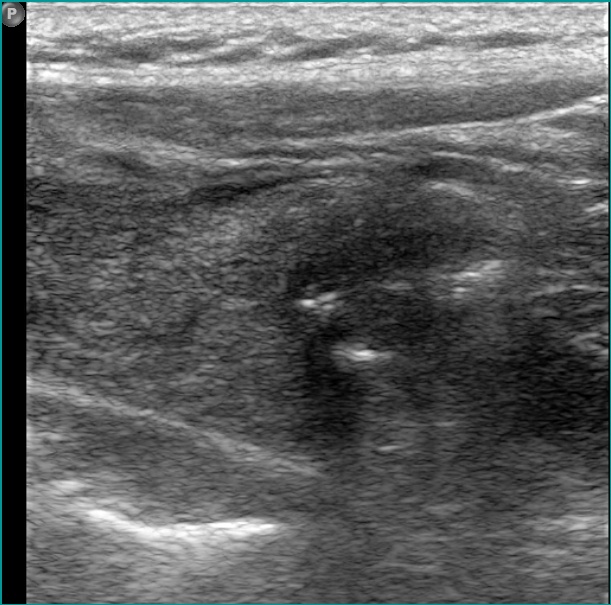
Thyroid and neck sonography.
Image 1: Grey-scale.
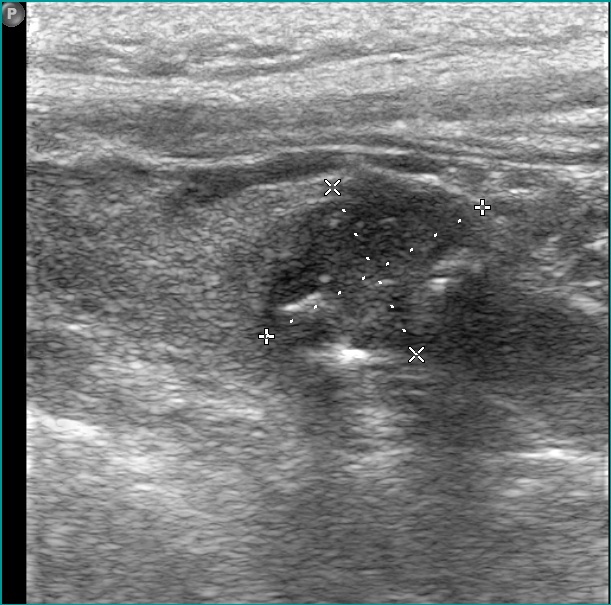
Image 2: Grey-scale, calipers placed.
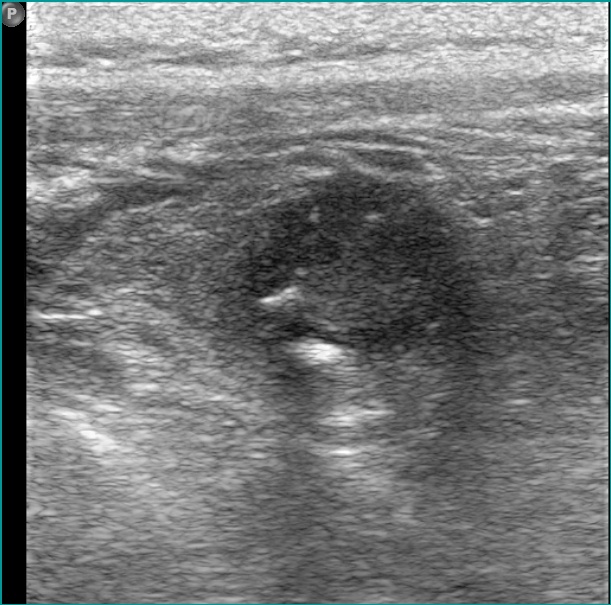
Image 3: Grey-scale.
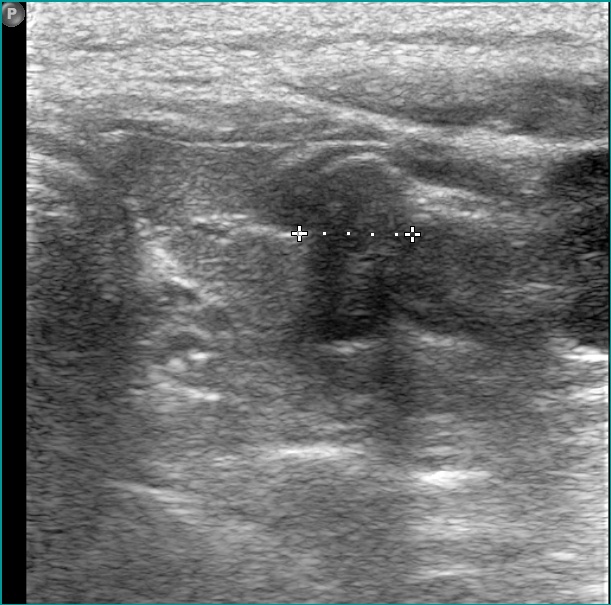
Image 4: Grey-scale, calipers placed.
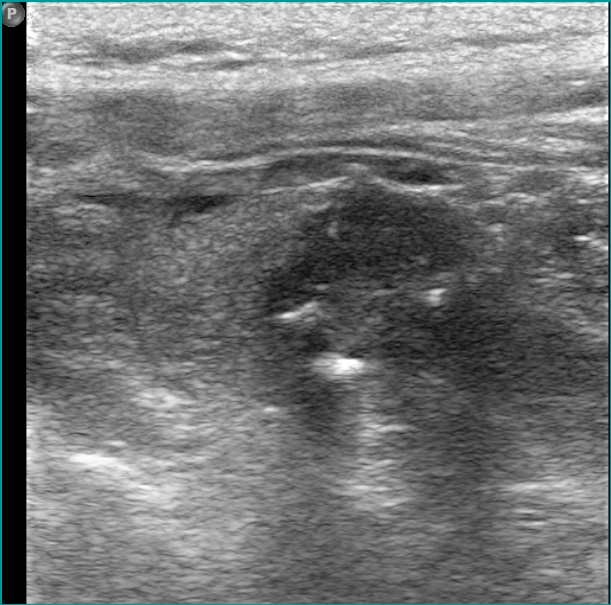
Image 5: Grey-scale.
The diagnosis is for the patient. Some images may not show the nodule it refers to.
The patient had thyroid surgery, and histology showed benign disease.